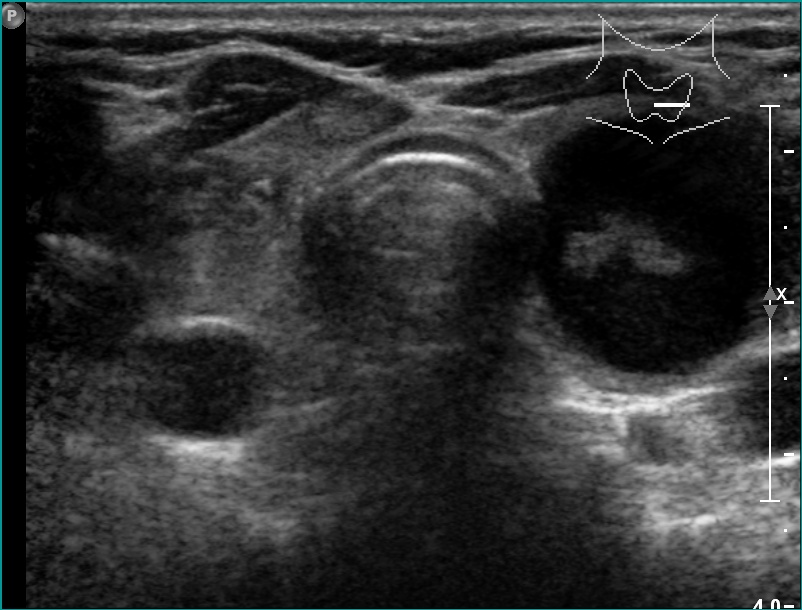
Thyroid ultrasound examination, with neck views.
Image 1: B-mode, transverse.
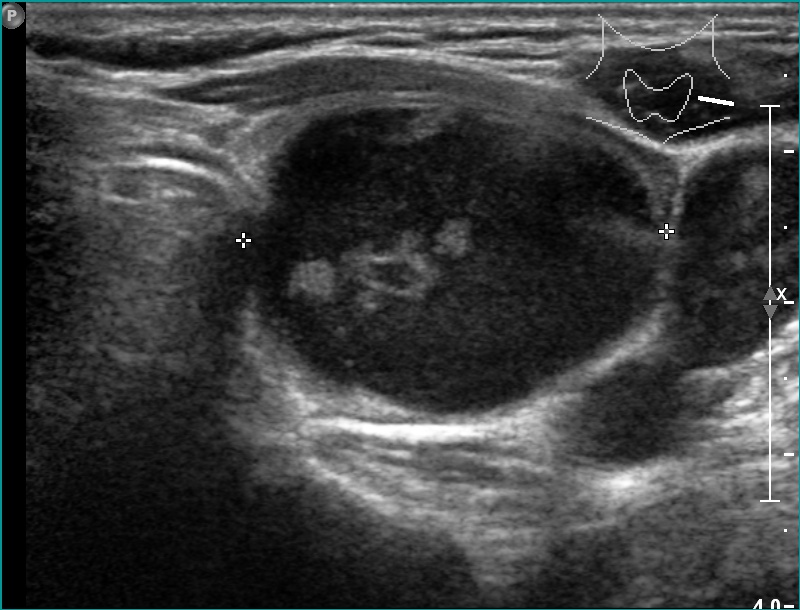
Image 2: B-mode, with calipers.
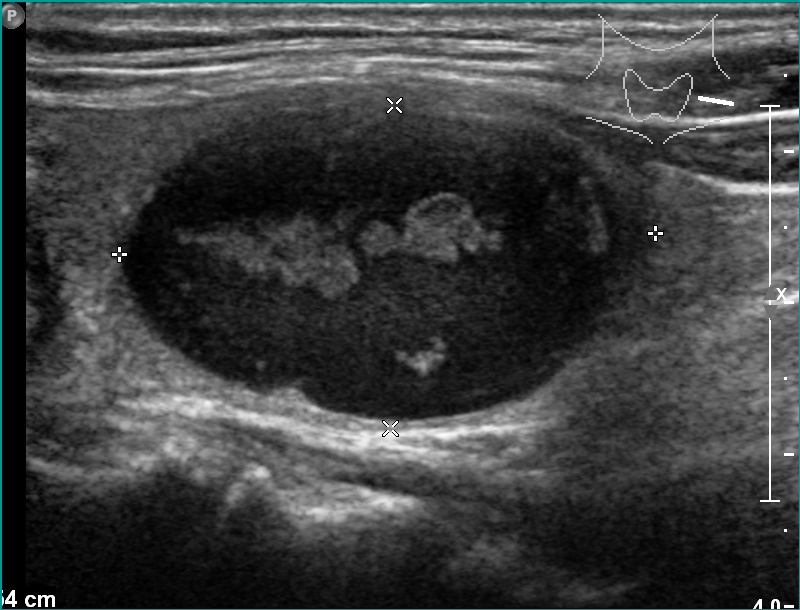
Image 3: B-mode, with calipers.
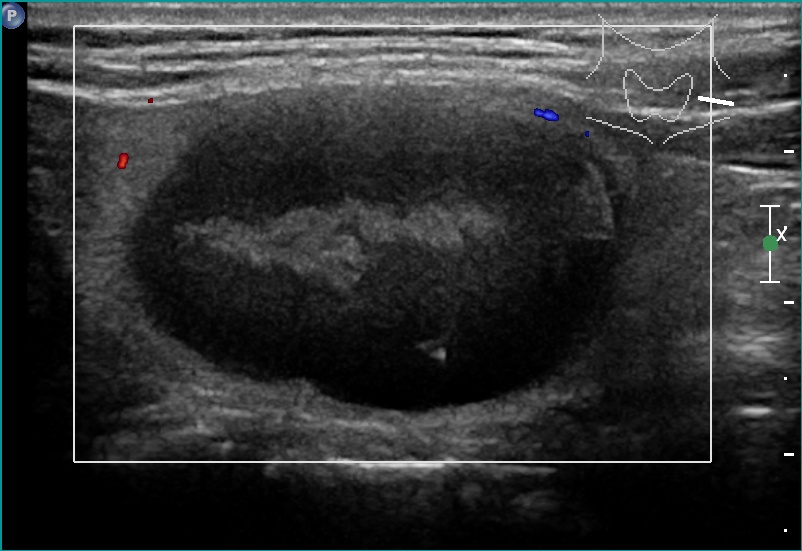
Image 4: Doppler mode.
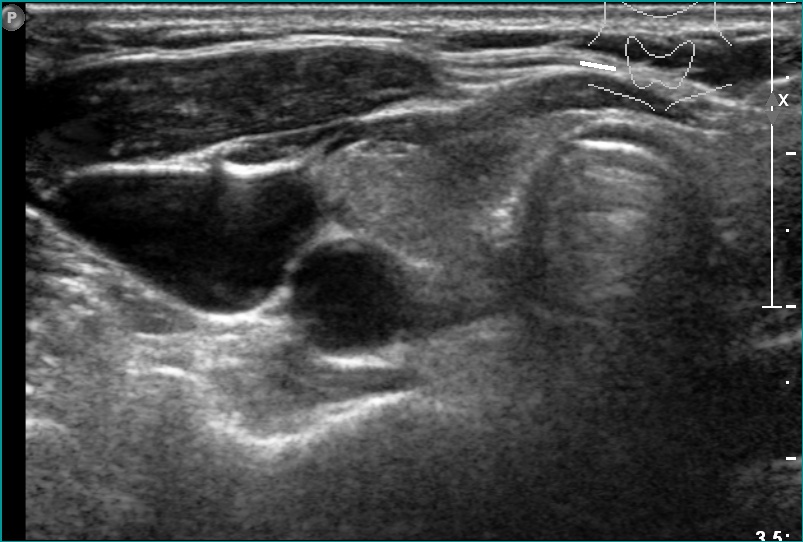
Image 5: B-mode, transverse.
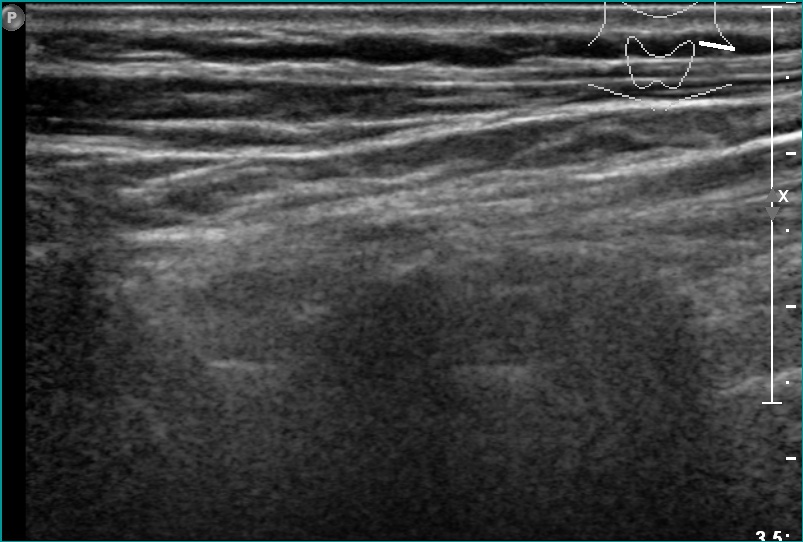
Image 6: B-mode.
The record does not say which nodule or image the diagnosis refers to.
Postoperative pathology: benign.